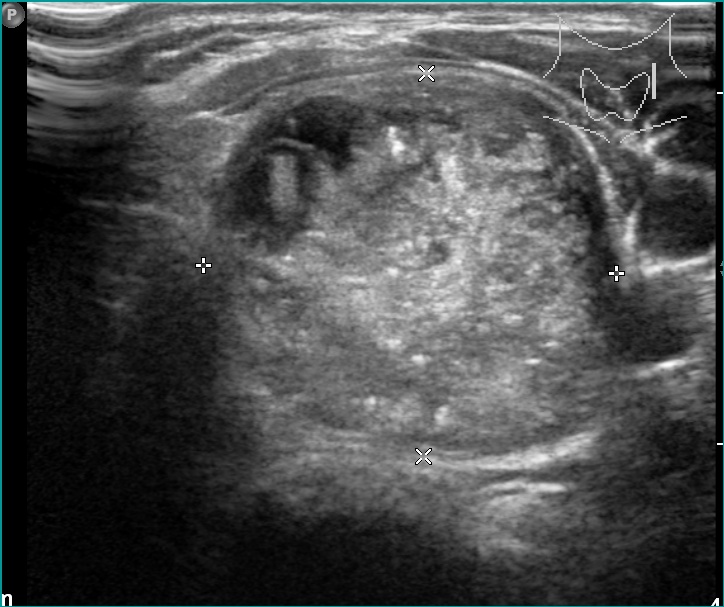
Thyroid and neck sonography.
Image 1: B-mode, longitudinal, calipers placed.
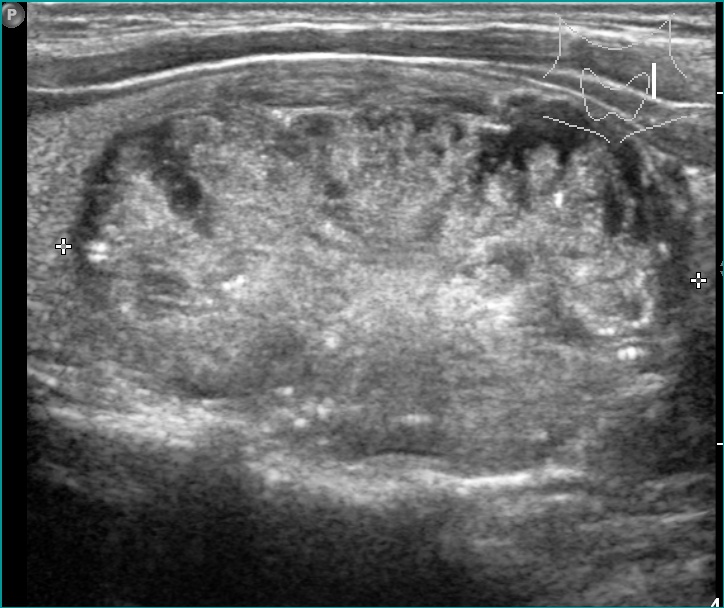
Image 2: B-mode, longitudinal, calipers placed.
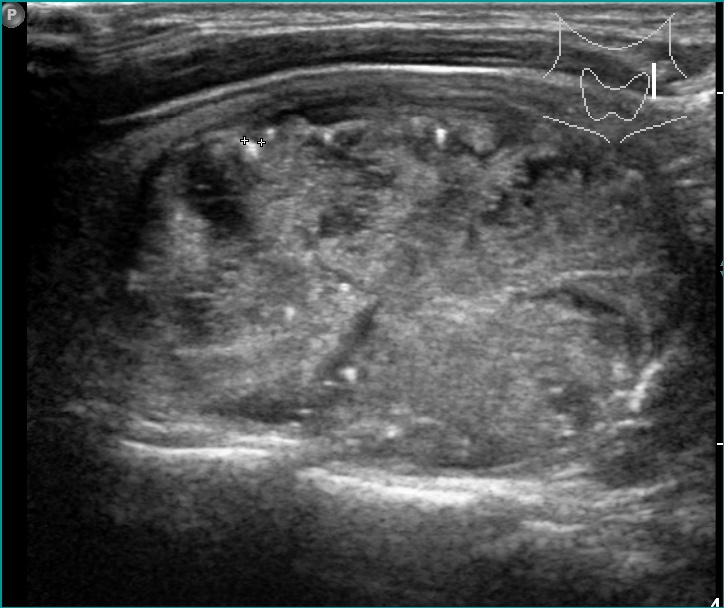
Image 3: B-mode, longitudinal, calipers placed.
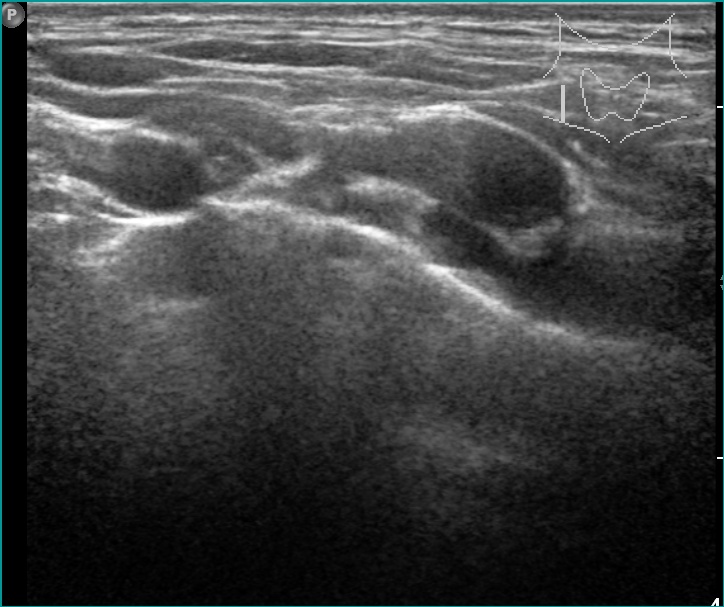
Image 4: B-mode.
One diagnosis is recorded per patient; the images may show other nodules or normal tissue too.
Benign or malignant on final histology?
Malignant.